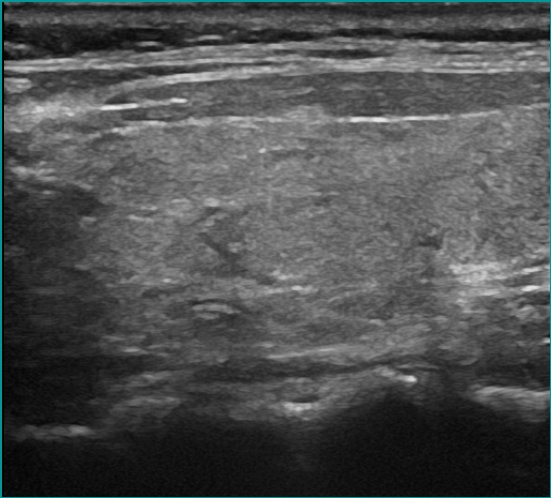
Ultrasound of the thyroid gland.
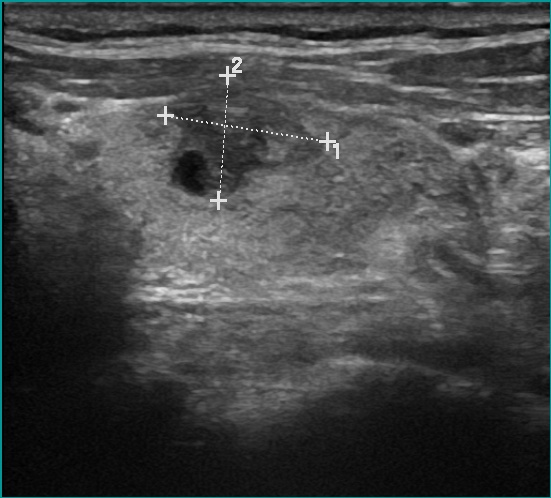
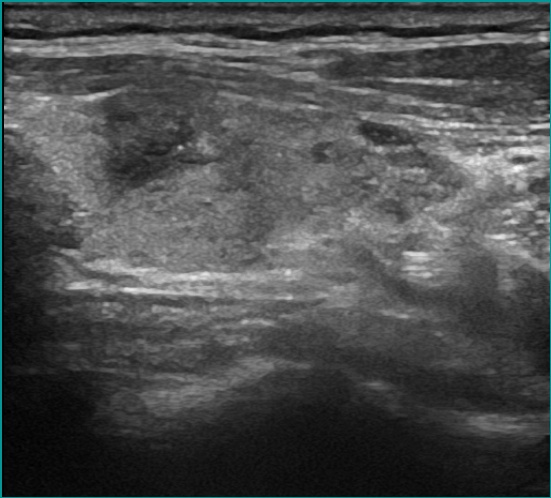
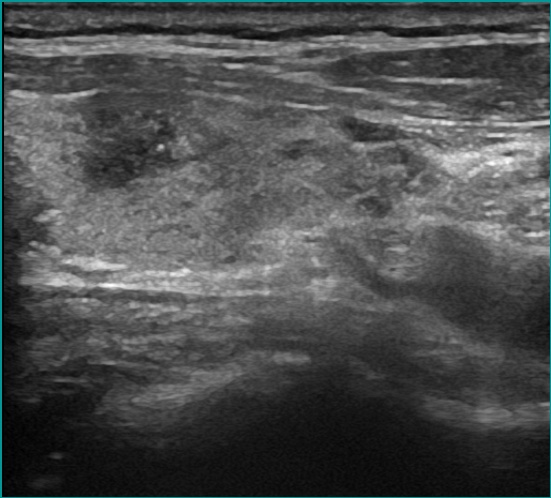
B-mode: all images. Longitudinal: image 1. Calipers on image 2.
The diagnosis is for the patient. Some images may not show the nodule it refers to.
The thyroid tissue removed at surgery was malignant on histology.